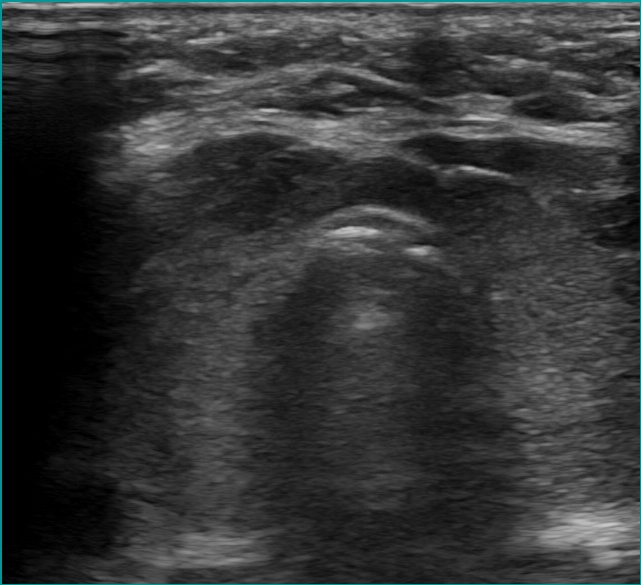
Thyroid and neck sonography.
Image 1: B-mode, transverse.
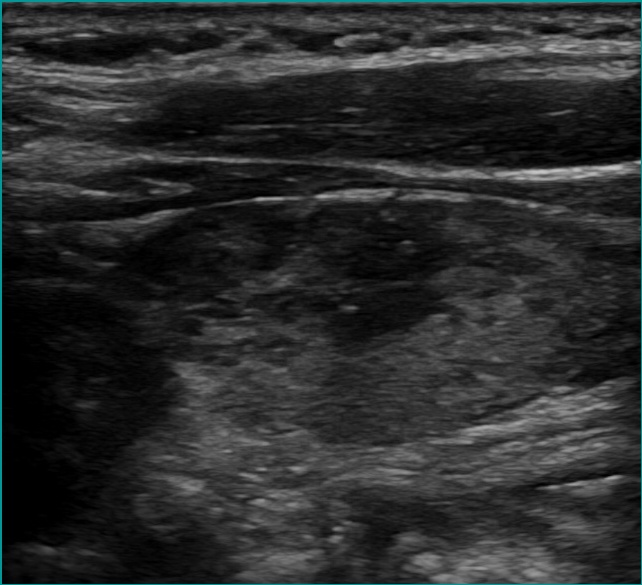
Image 2: B-mode.
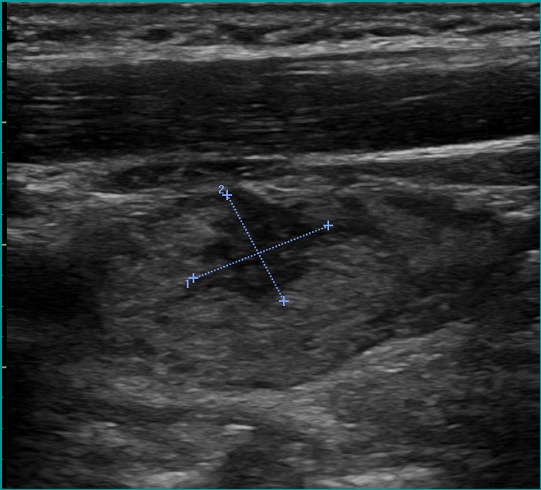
Image 3: B-mode, with calipers.
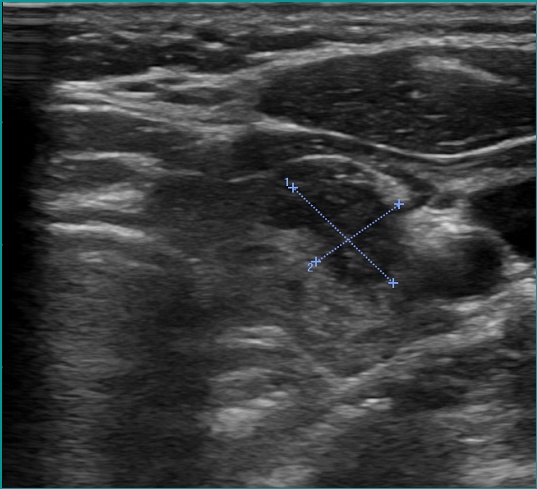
Image 4: B-mode, with calipers.
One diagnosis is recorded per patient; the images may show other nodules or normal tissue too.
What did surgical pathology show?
Final histological diagnosis after thyroidectomy: malignant.